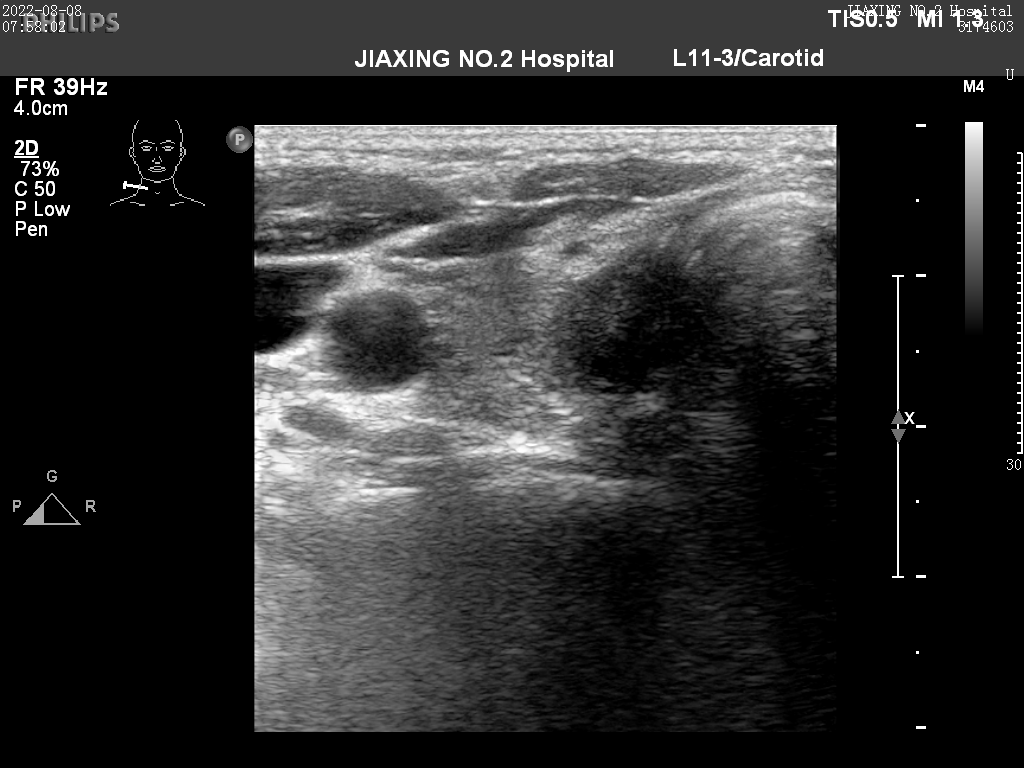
Neck ultrasound for thyroid disease.
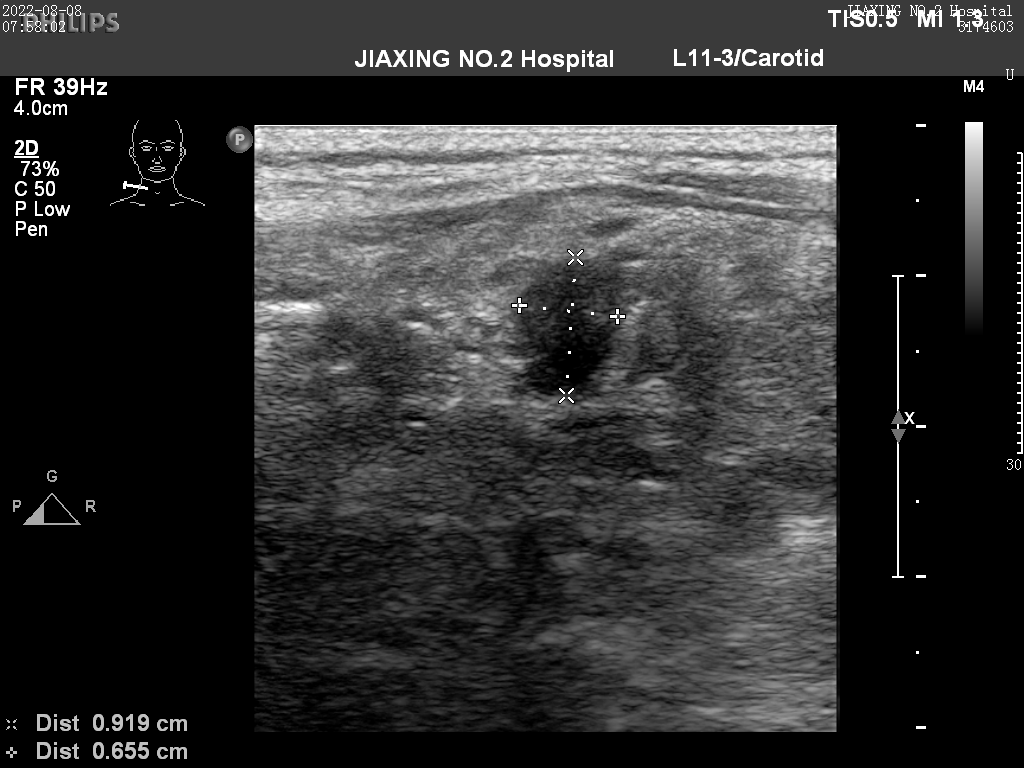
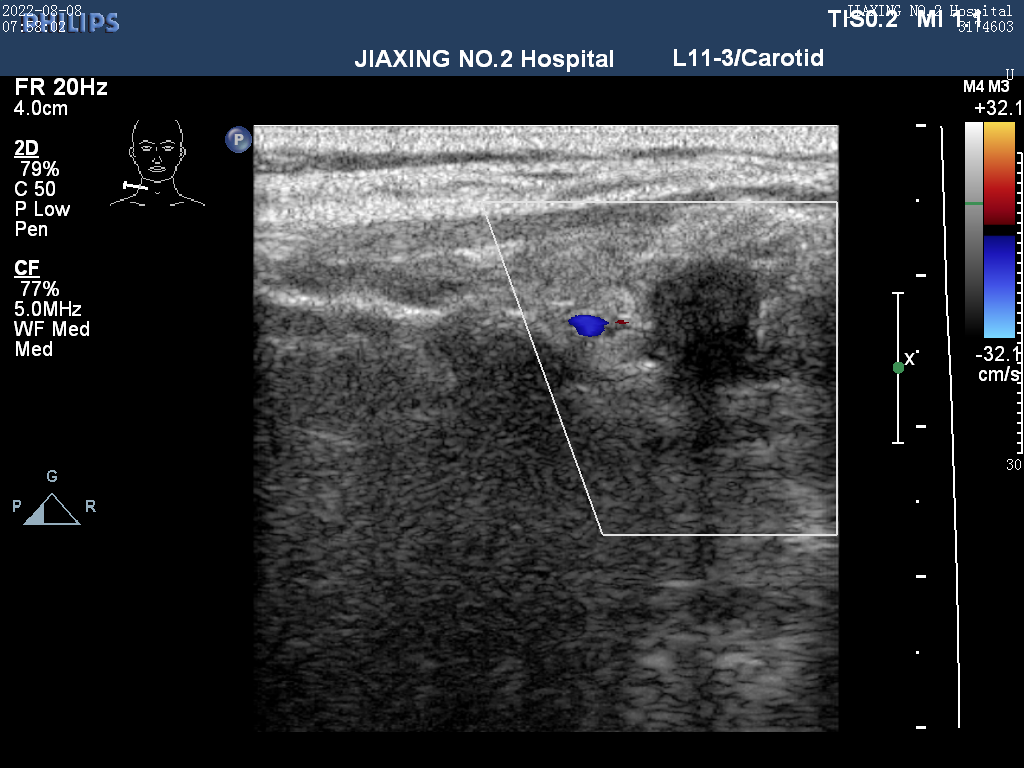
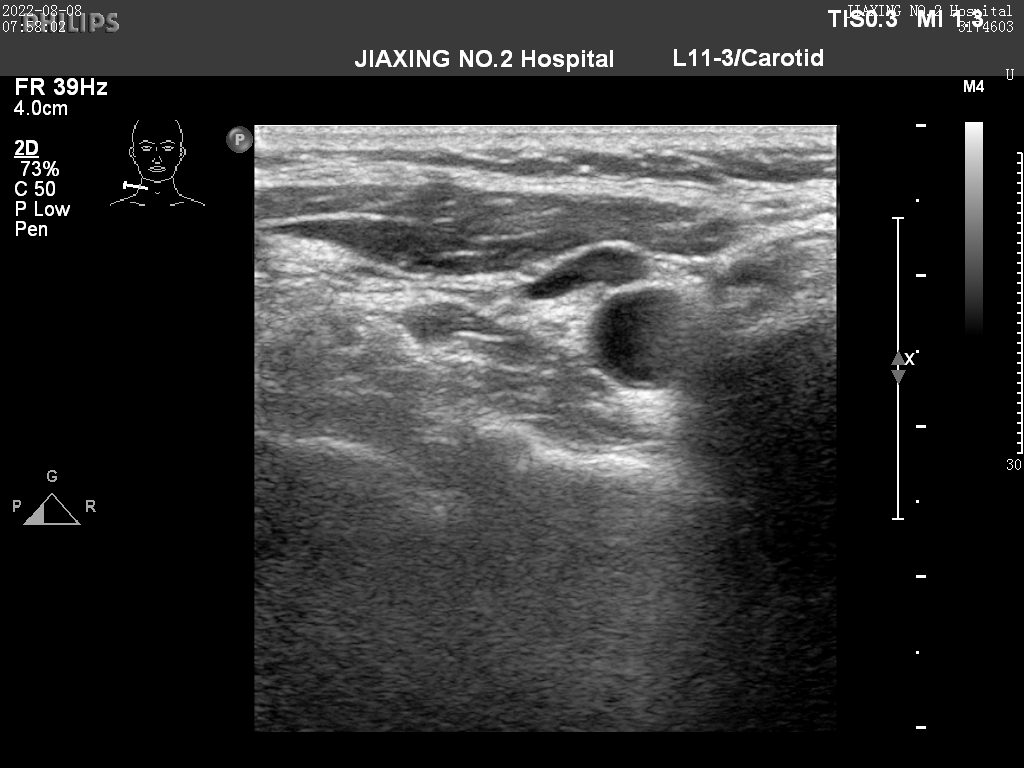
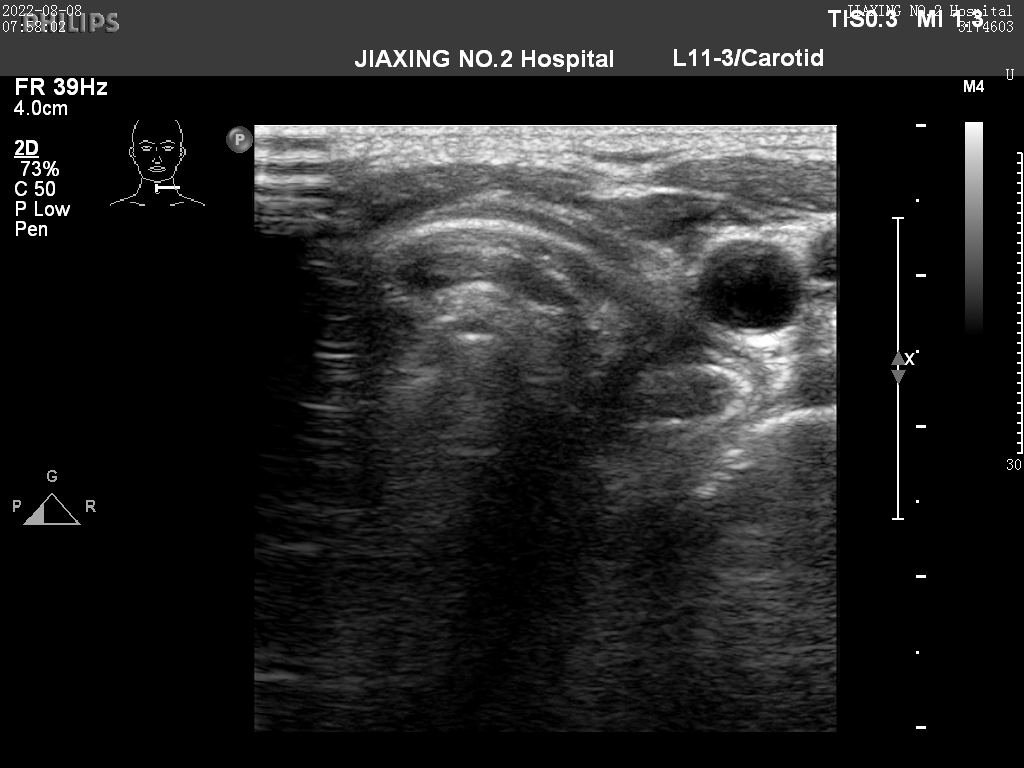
Grey-scale: images 1, 2, 4 and 5. Colour flow Doppler: image 3. Calipers on image 2.
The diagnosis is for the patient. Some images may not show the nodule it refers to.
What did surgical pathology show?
Malignant.